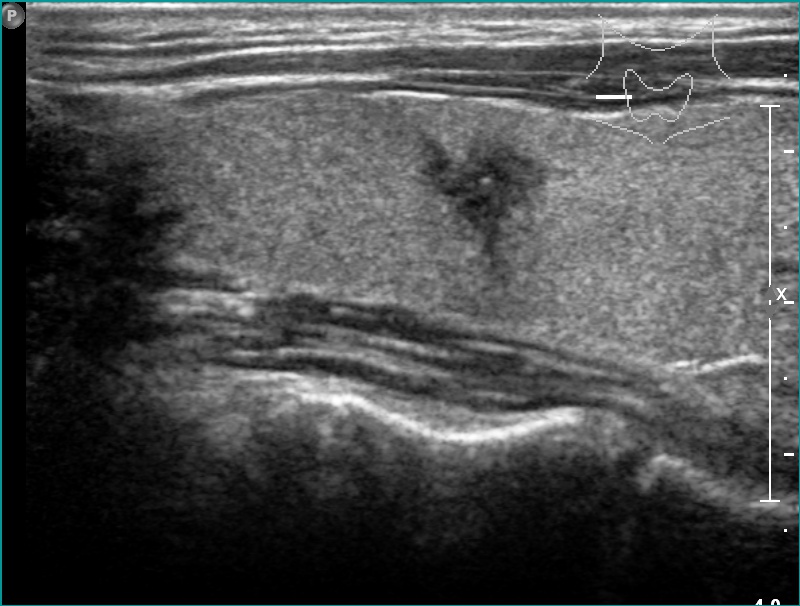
Neck ultrasound for thyroid disease.
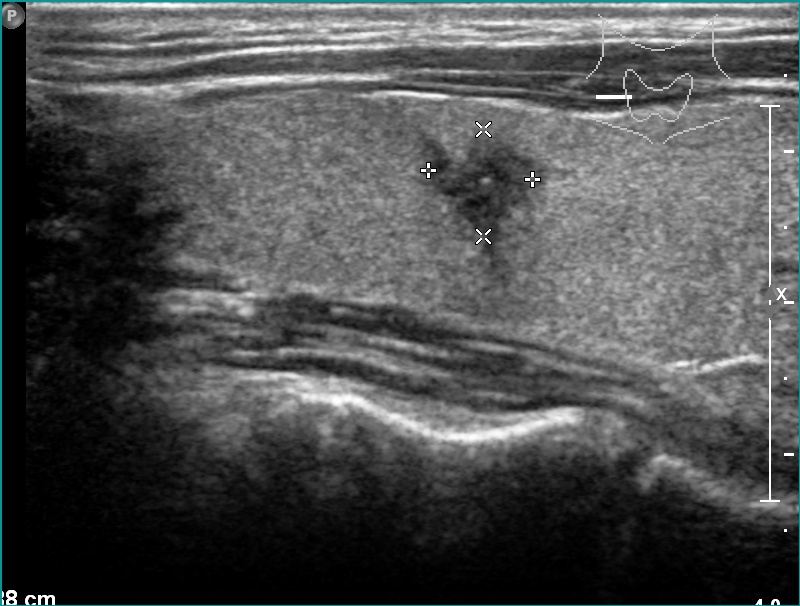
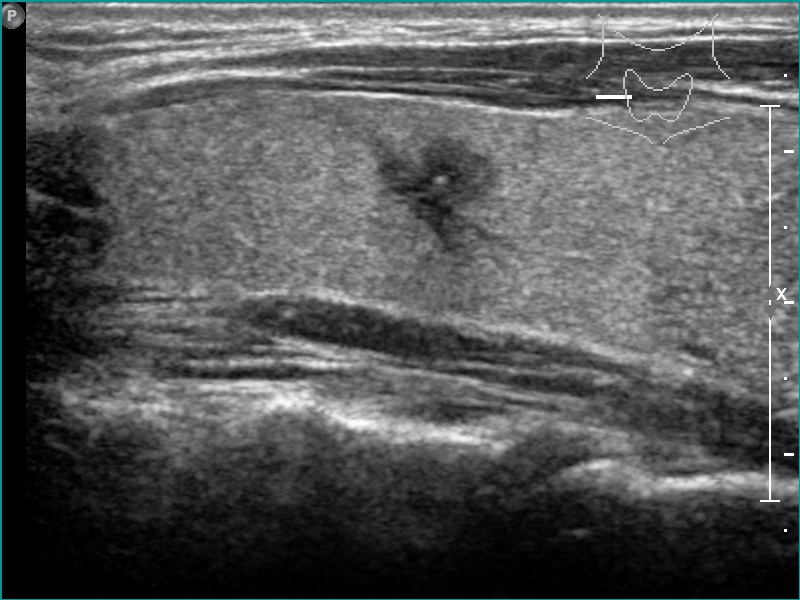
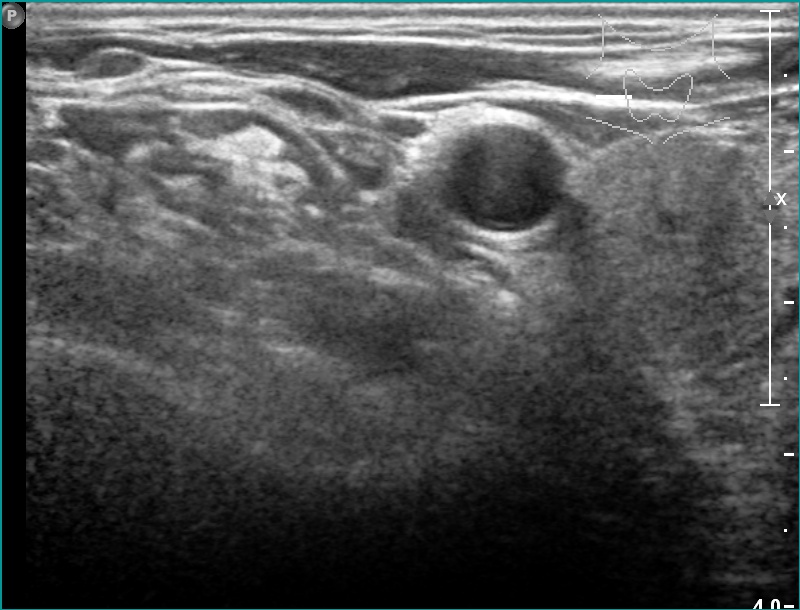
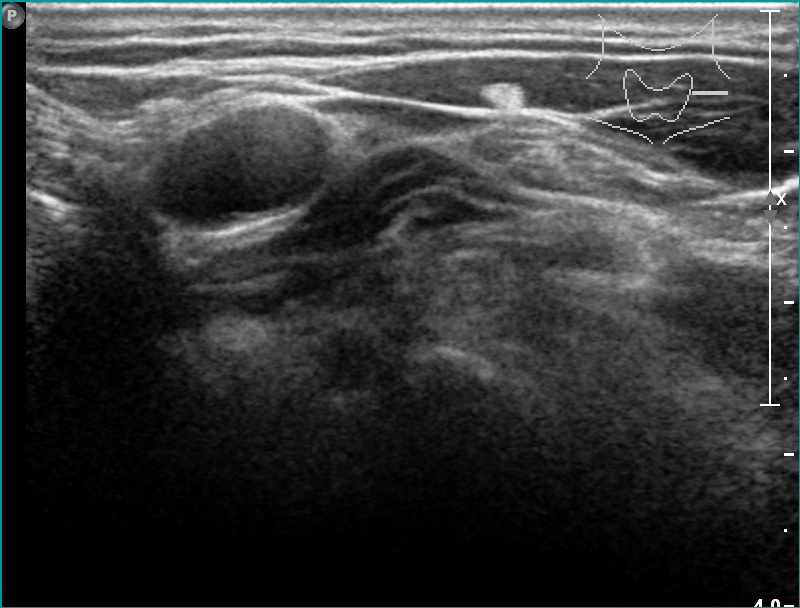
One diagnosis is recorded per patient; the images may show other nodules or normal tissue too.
{"images": [{"image": 1, "mode": "B-mode", "plane": null, "calipers": false}, {"image": 2, "mode": "B-mode", "plane": null, "calipers": true}, {"image": 3, "mode": "B-mode", "plane": null, "calipers": false}, {"image": 4, "mode": "B-mode", "plane": "transverse", "calipers": false}, {"image": 5, "mode": "B-mode", "plane": null, "calipers": false}], "surgical_pathology": "malignant"}